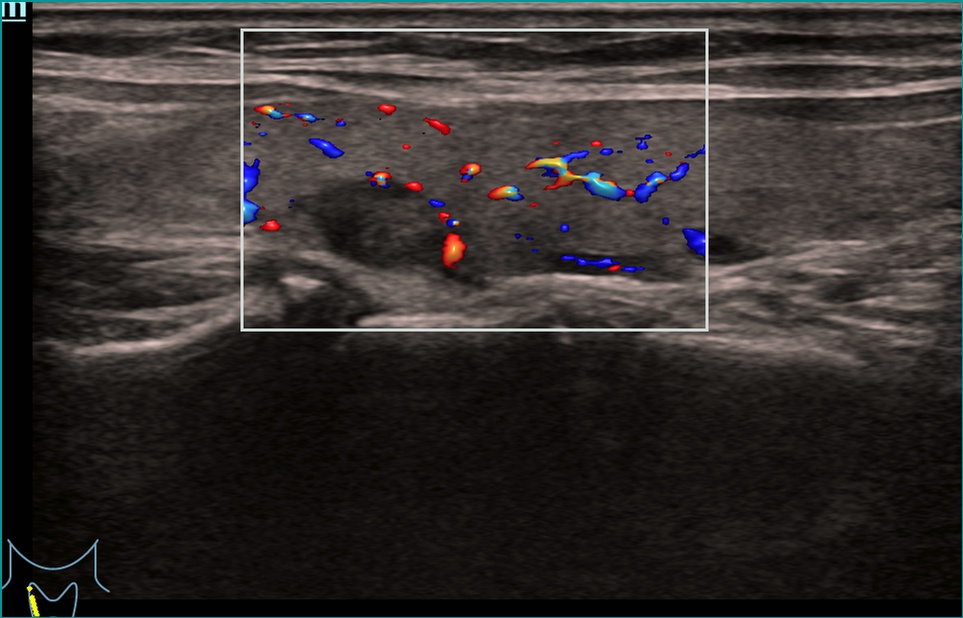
Thyroid ultrasound examination.
Image 1: Colour flow Doppler, longitudinal.
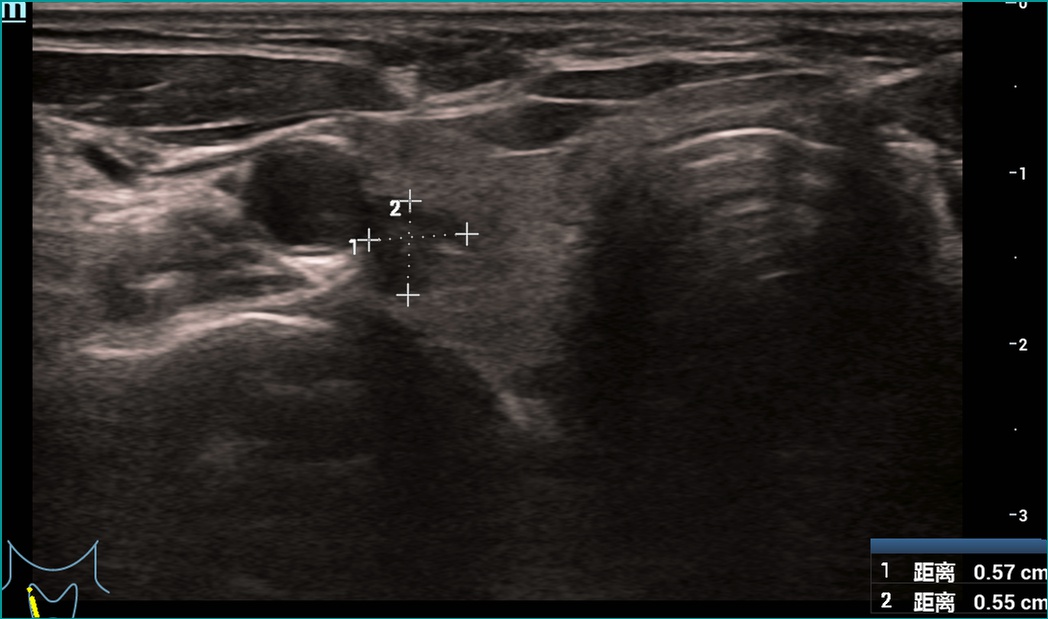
Image 2: B-mode, transverse, calipers placed.
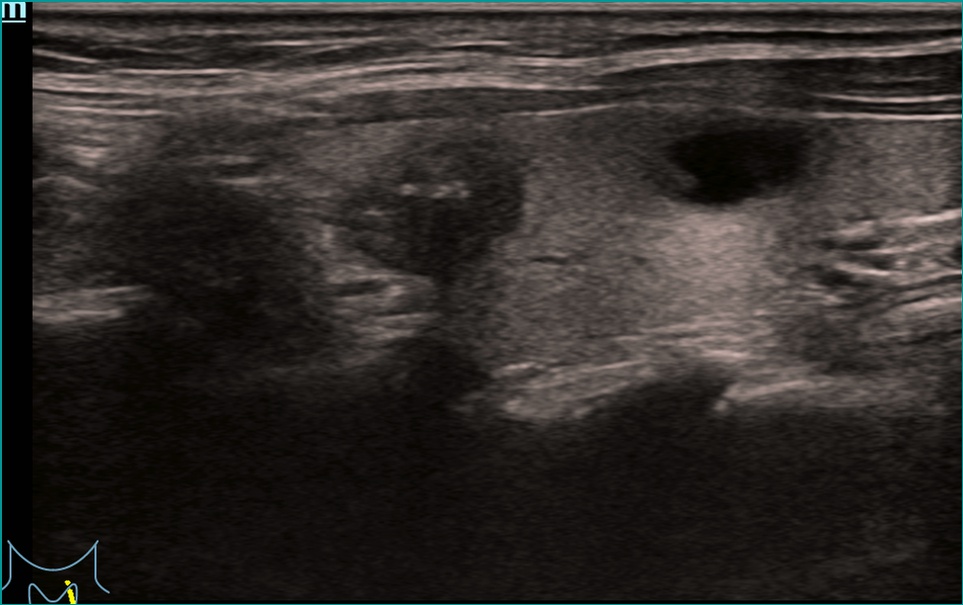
Image 3: B-mode.
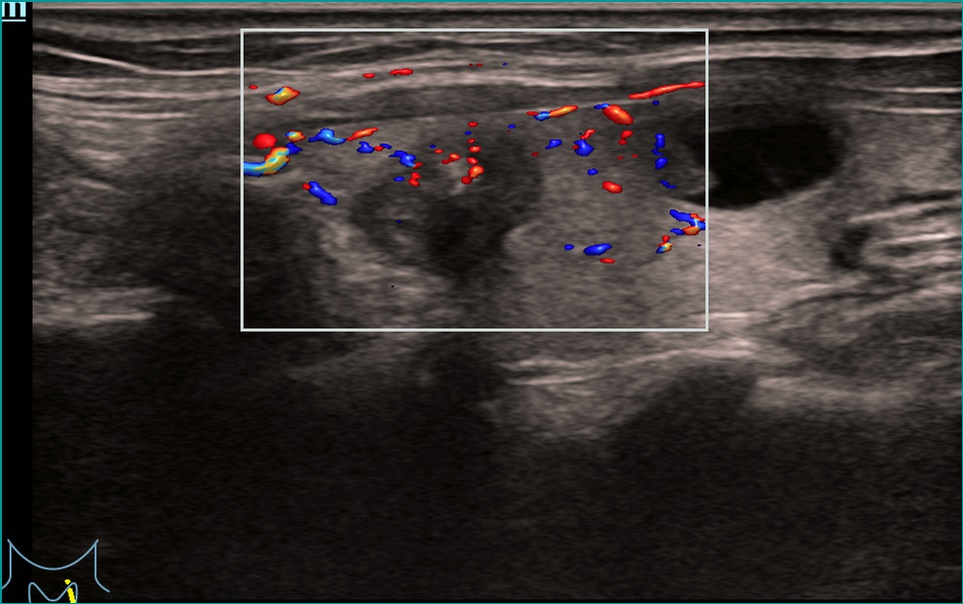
Image 4: Colour flow Doppler.
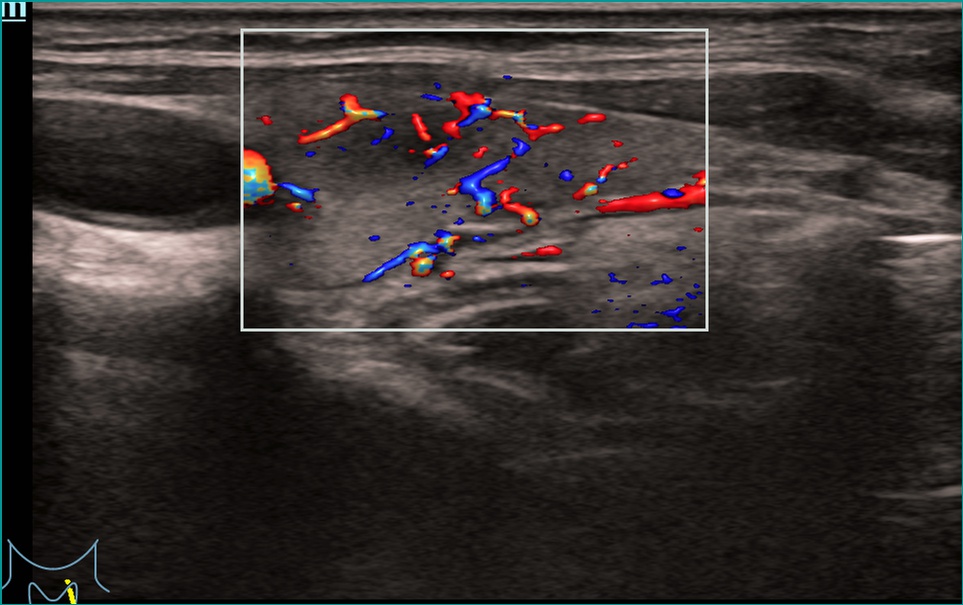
Image 5: Colour flow Doppler, longitudinal.
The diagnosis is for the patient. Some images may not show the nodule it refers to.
Pathology after thyroid surgery: malignant.